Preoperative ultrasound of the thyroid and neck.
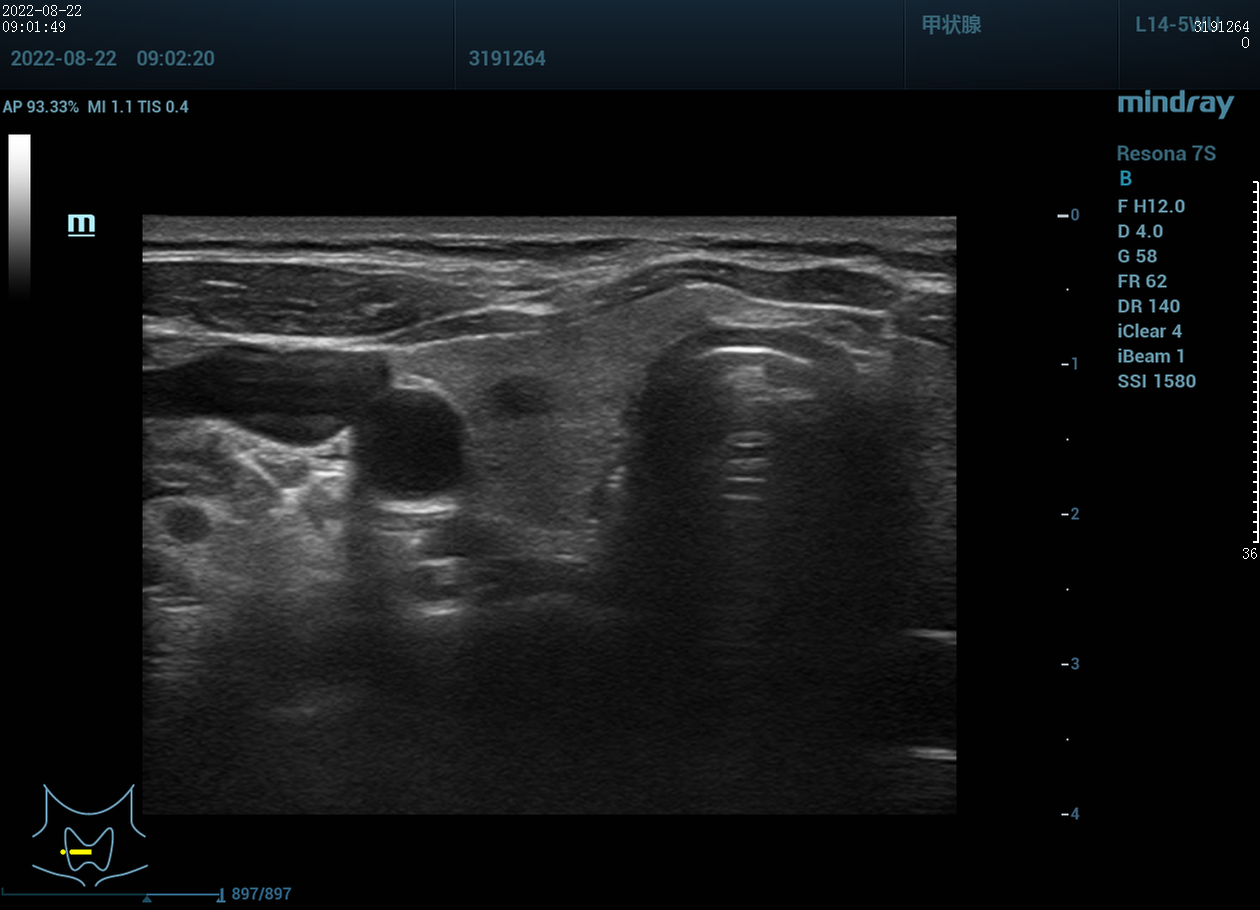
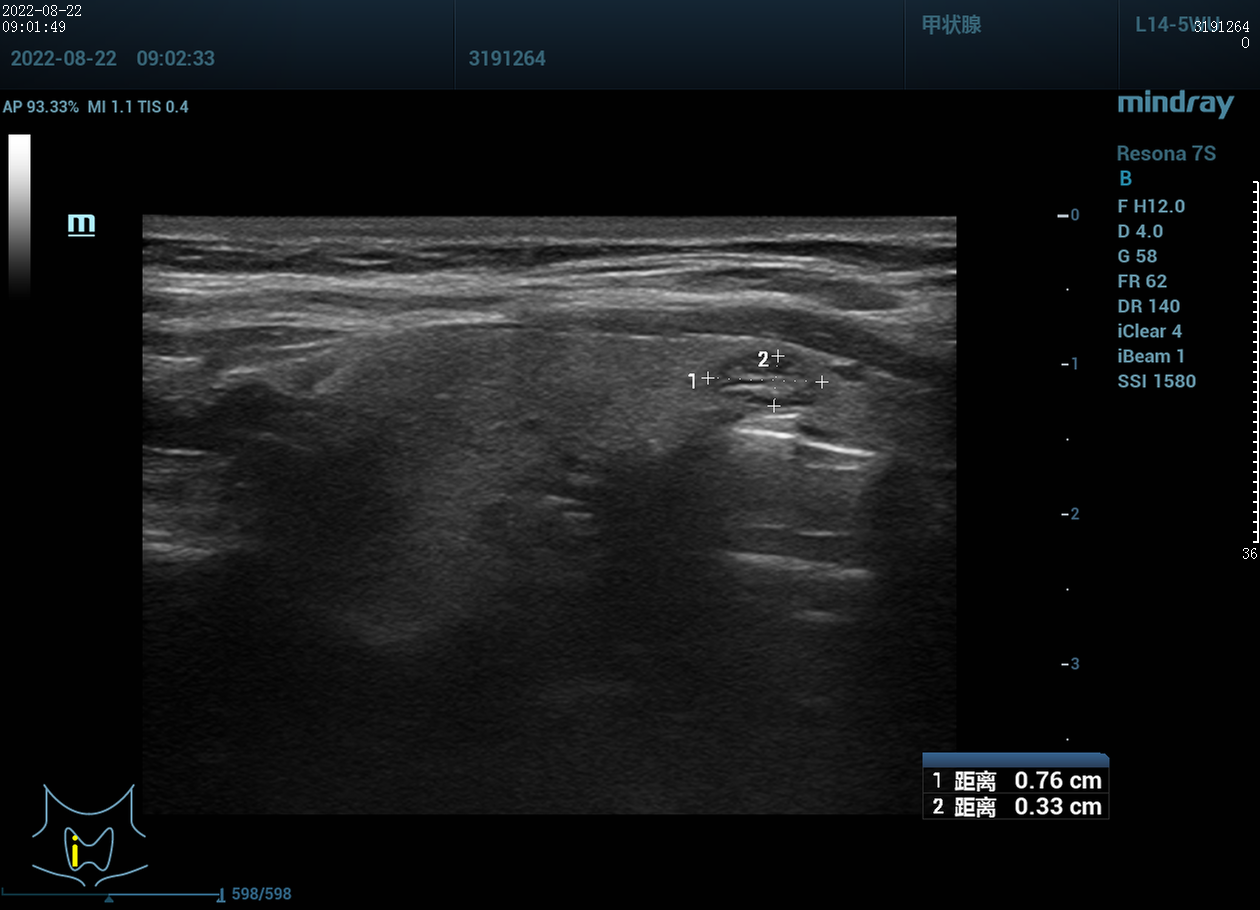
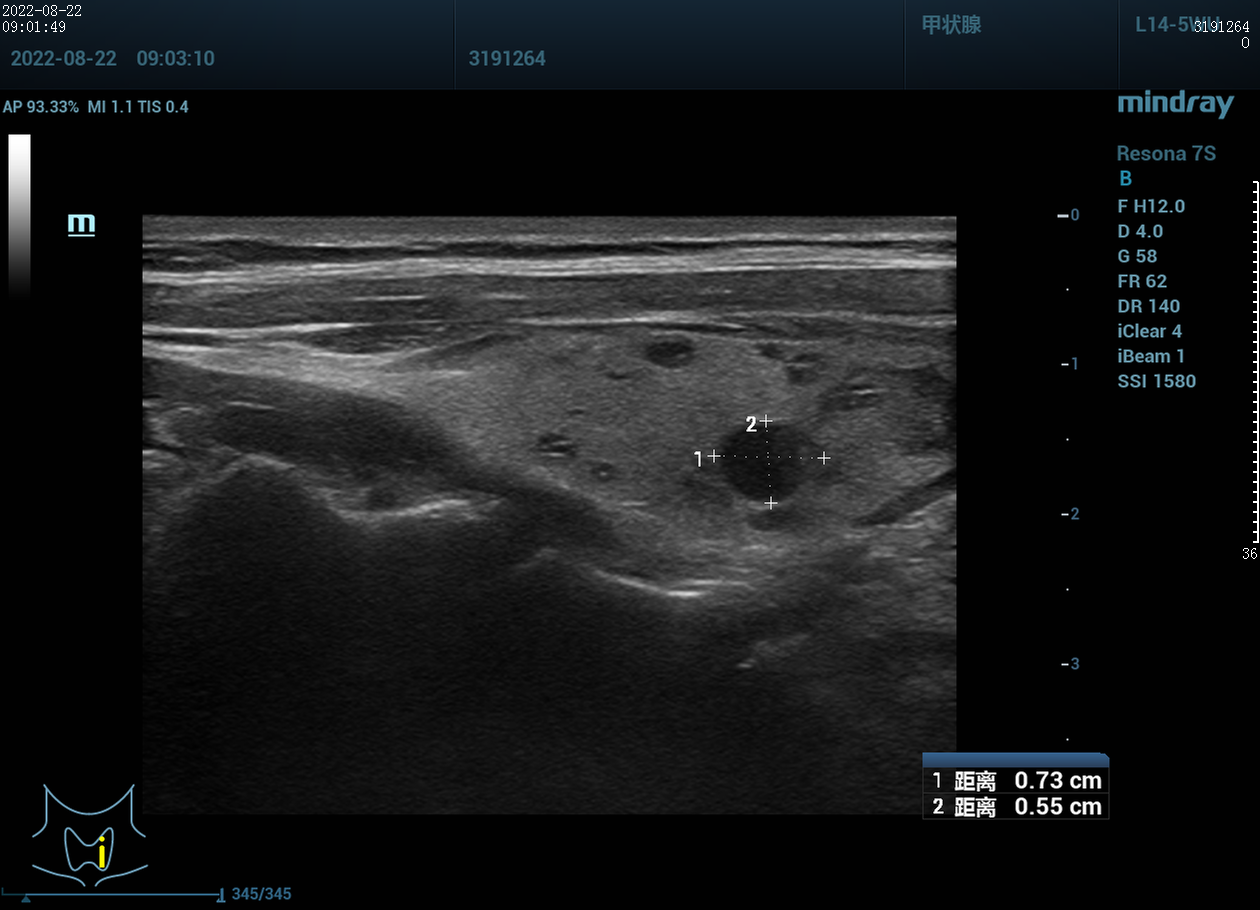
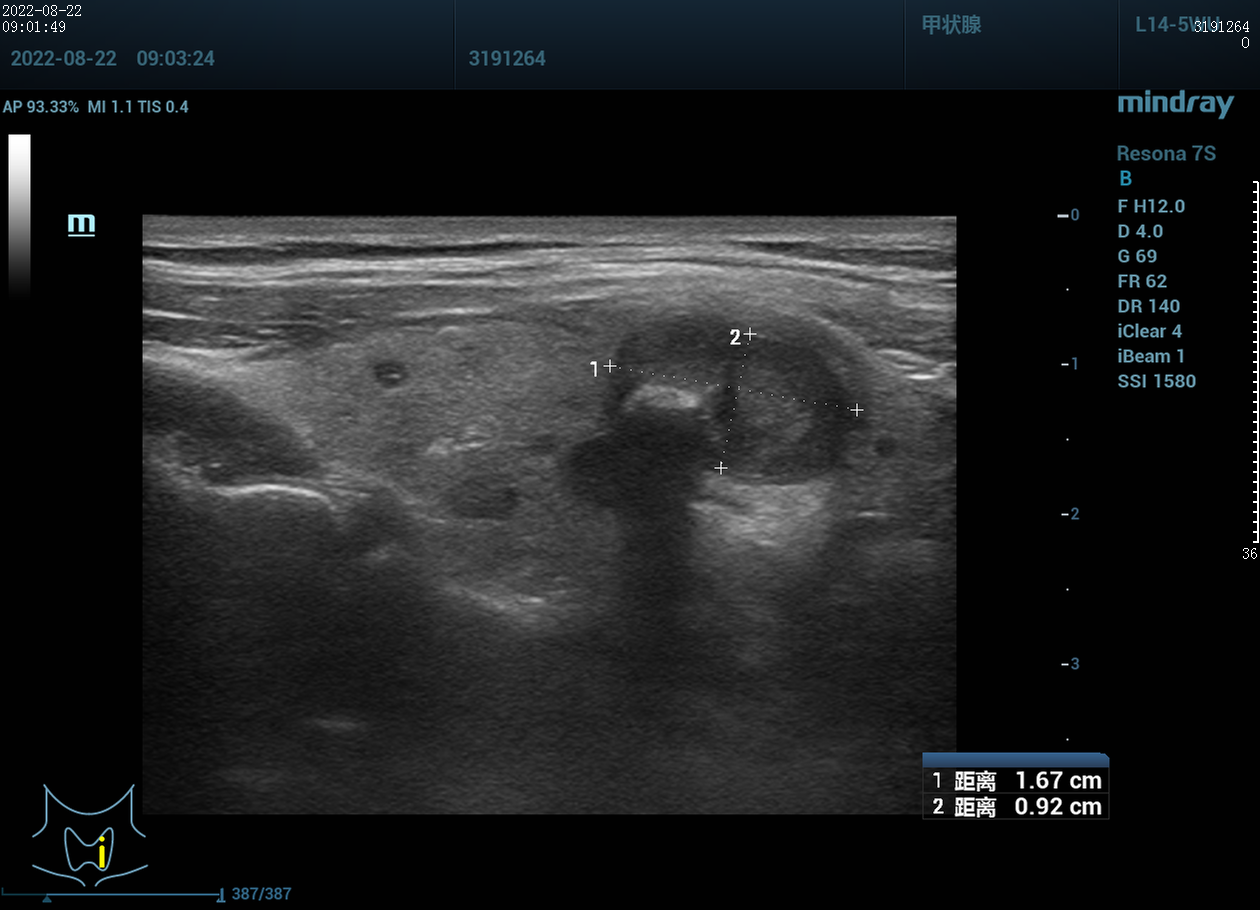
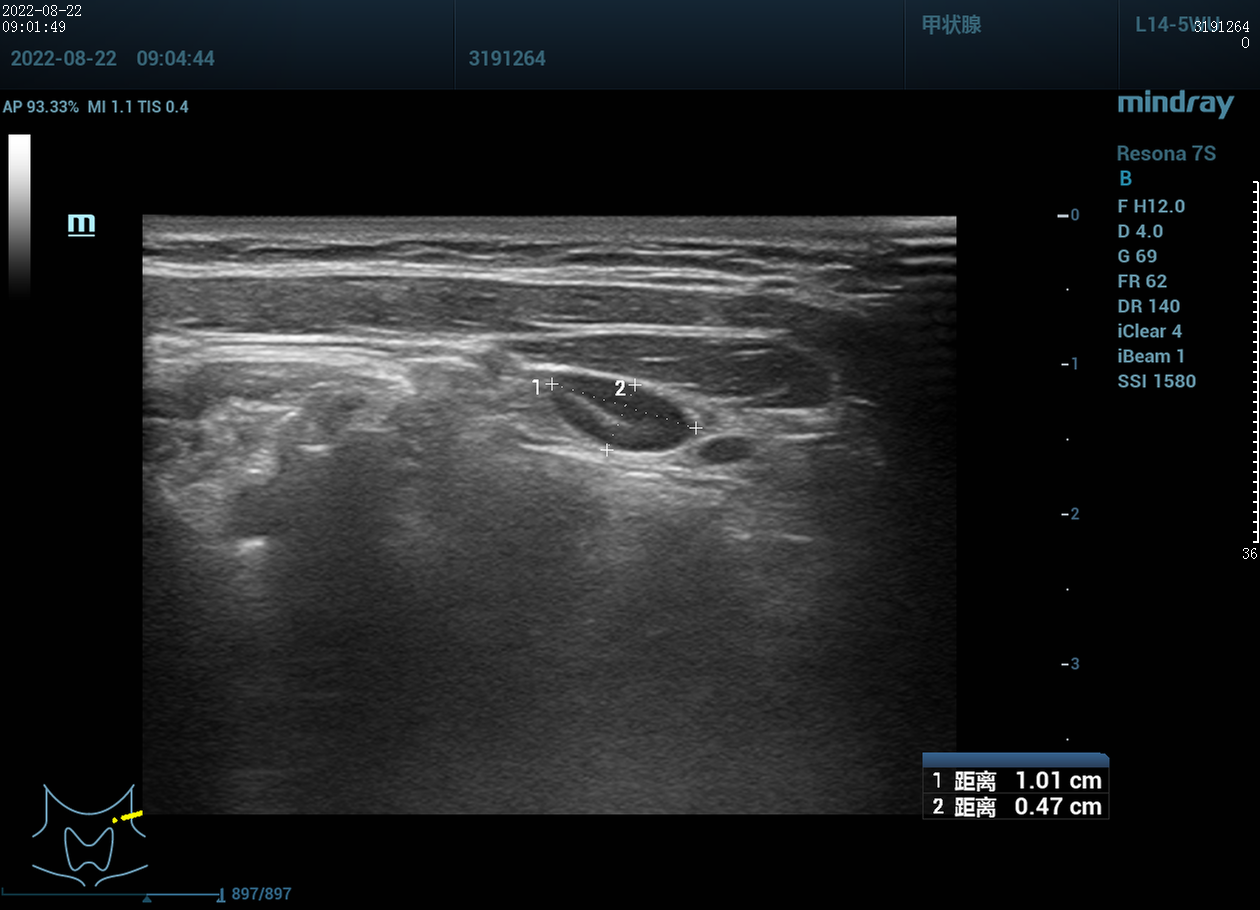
Grey-scale: all images. Transverse: image 1. Longitudinal: images 2, 3 and 4. Calipers are placed on images 2, 3, 4 and 5.
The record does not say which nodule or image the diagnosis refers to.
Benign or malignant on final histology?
The patient had thyroid surgery, and histology showed a malignant tumour.